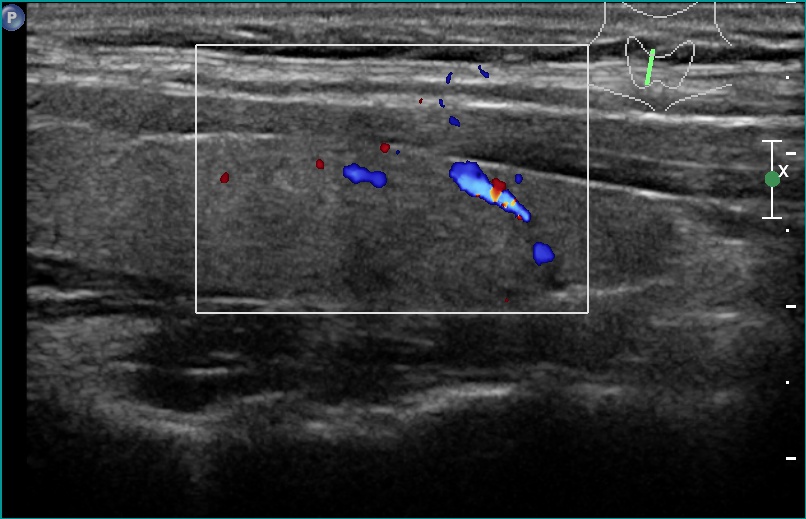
Thyroid ultrasound examination, with neck views.
Image 1: Colour Doppler, longitudinal.
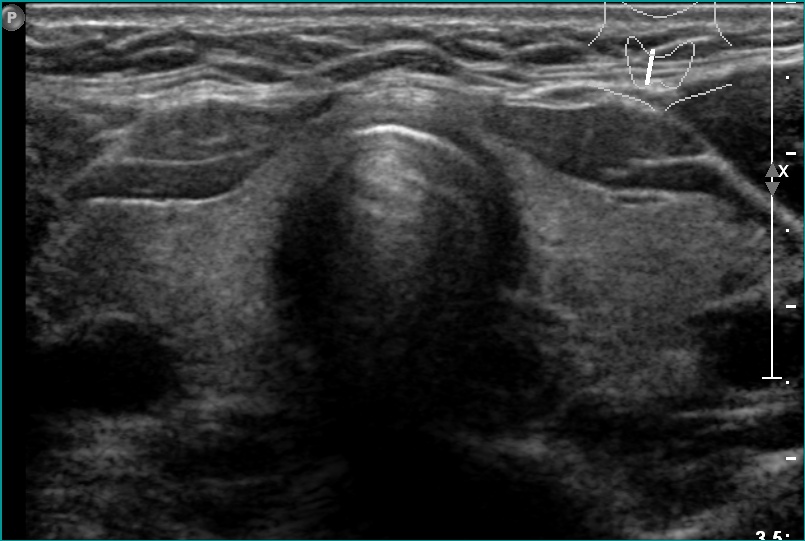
Image 2: B-mode.
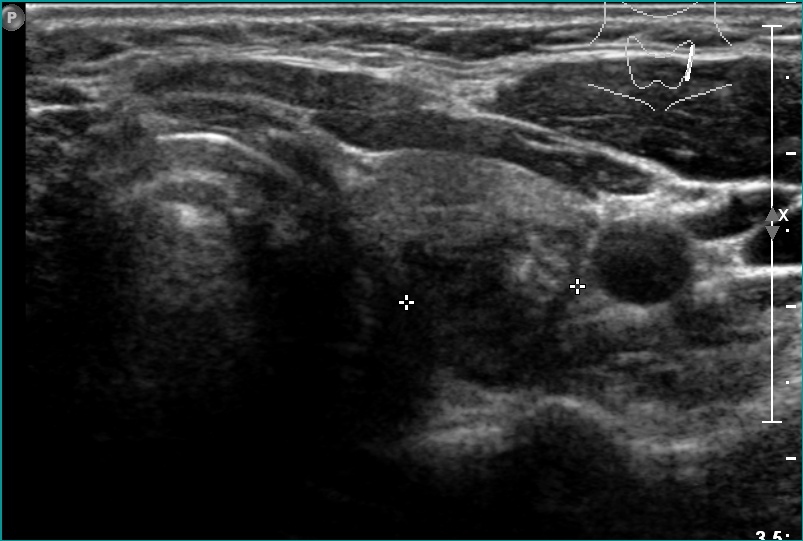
Image 3: B-mode, calipers placed.
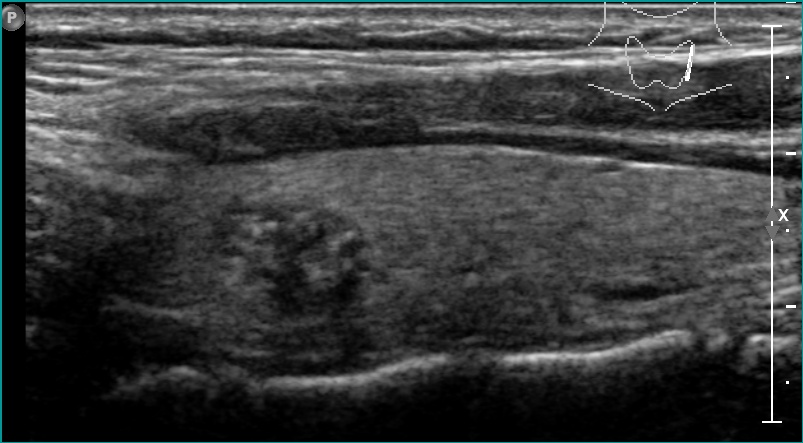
Image 4: B-mode, longitudinal.
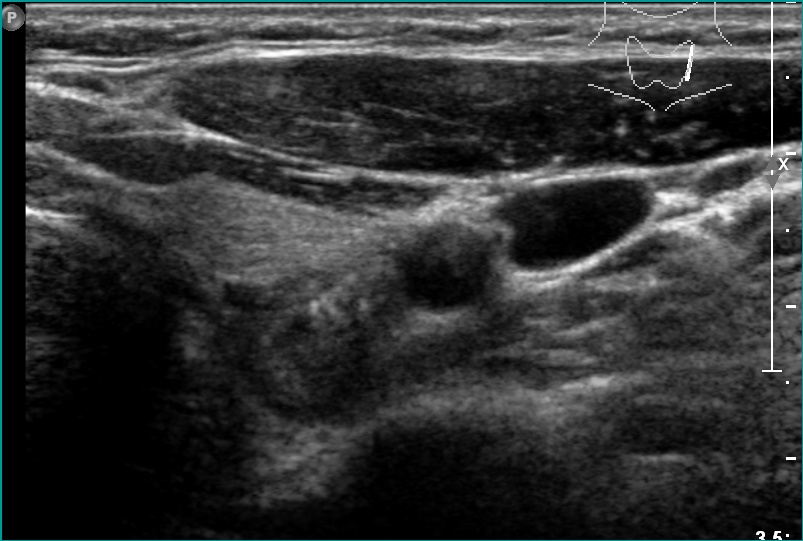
Image 5: B-mode.
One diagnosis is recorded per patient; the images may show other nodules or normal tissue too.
Postoperative pathology: malignant.